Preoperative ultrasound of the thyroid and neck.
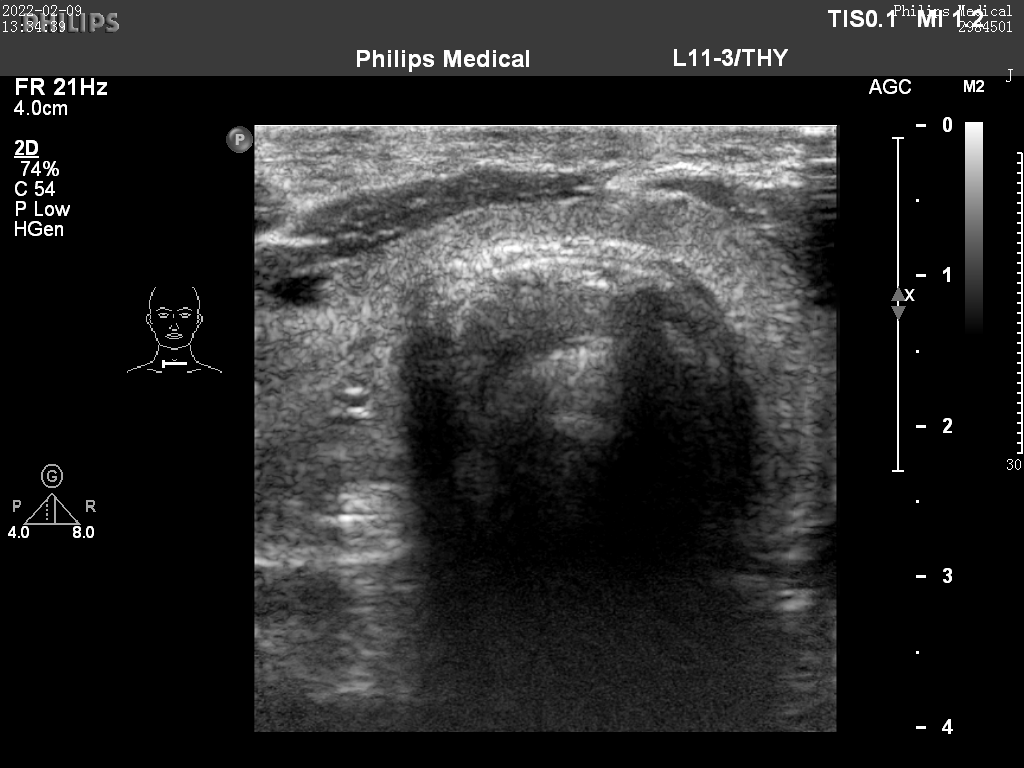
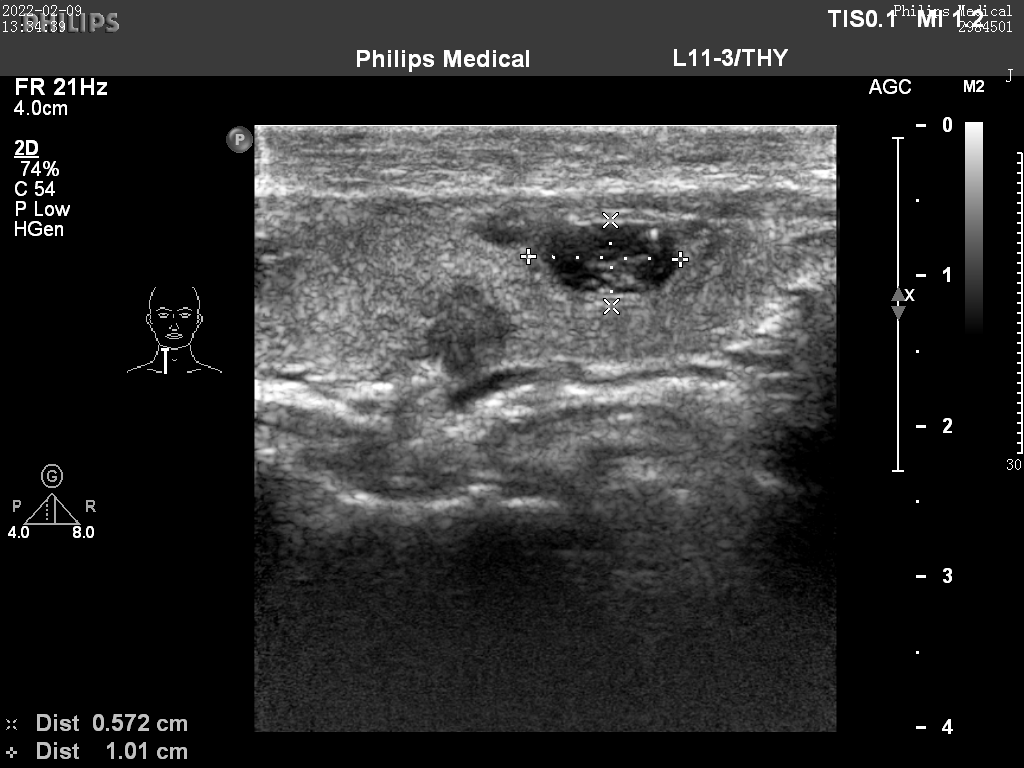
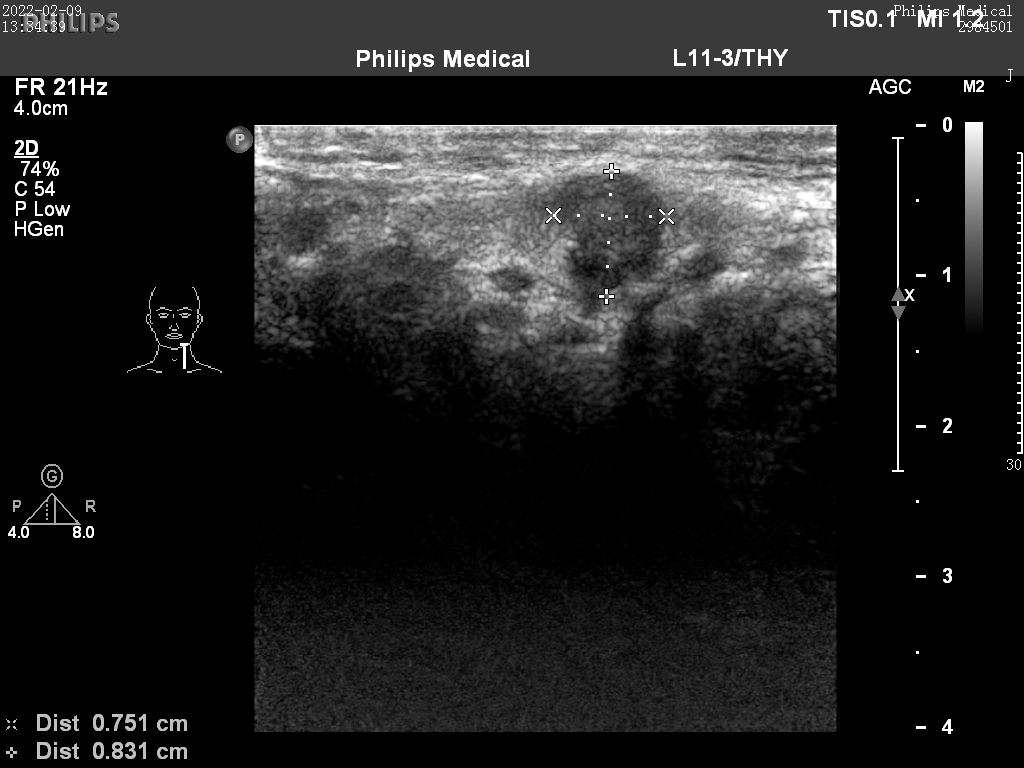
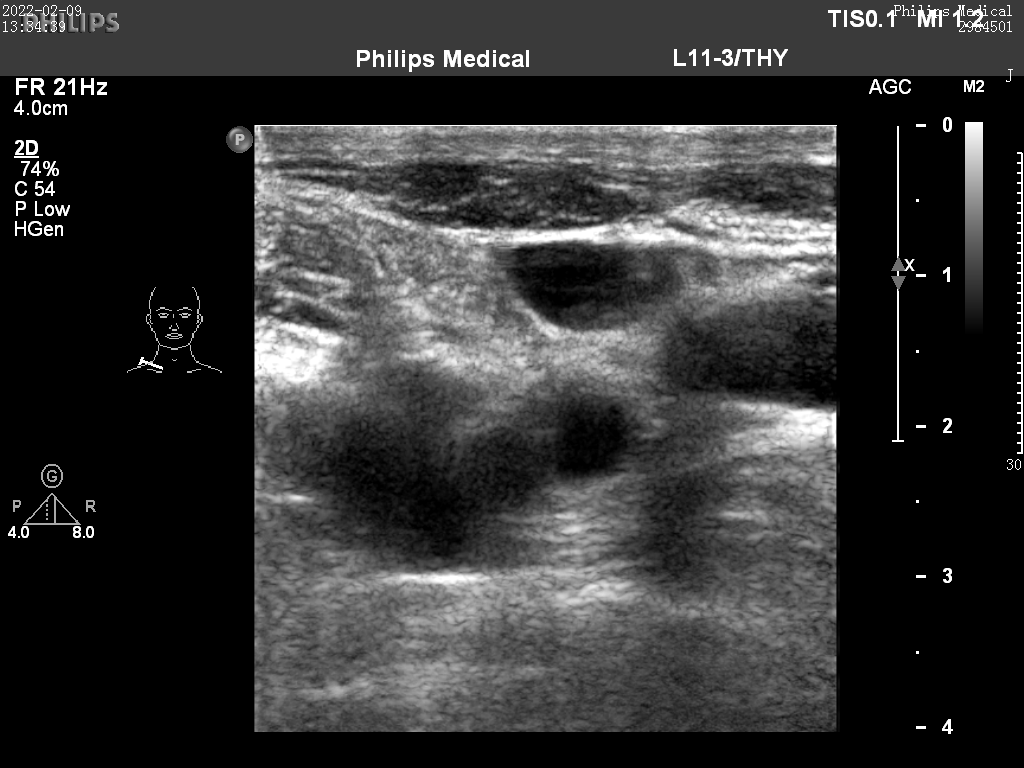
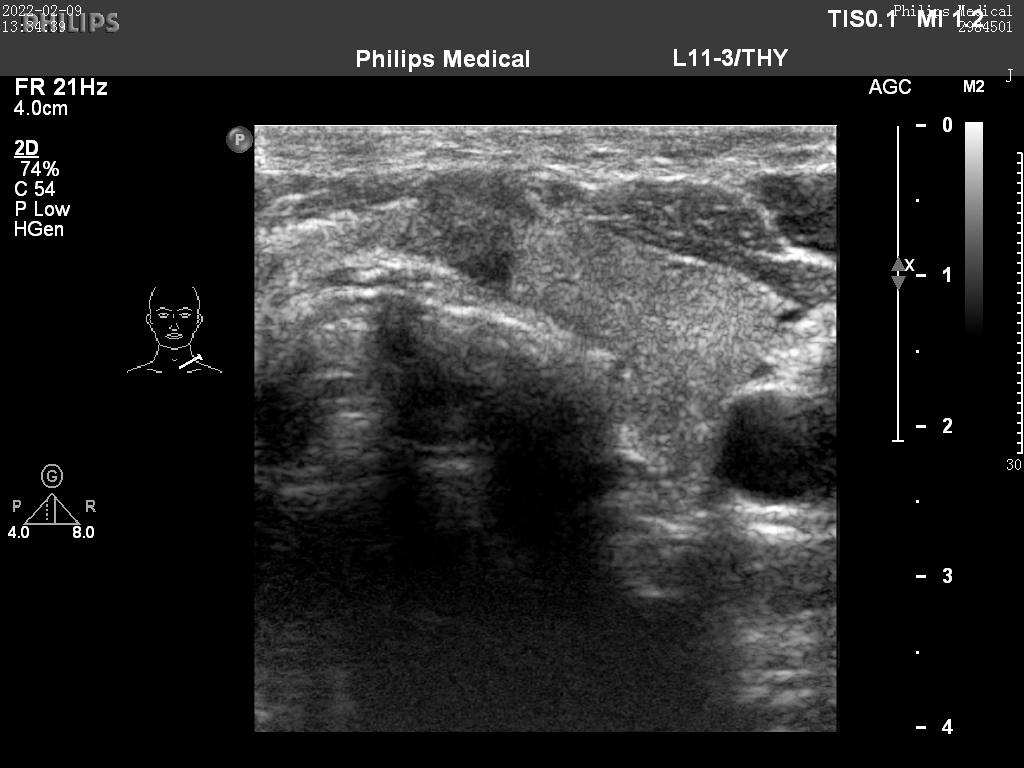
Grey-scale: all images. Transverse: image 1. Longitudinal: image 2. Calipers are placed on images 2 and 3.
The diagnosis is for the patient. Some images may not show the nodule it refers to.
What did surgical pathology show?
Surgical histology: malignant.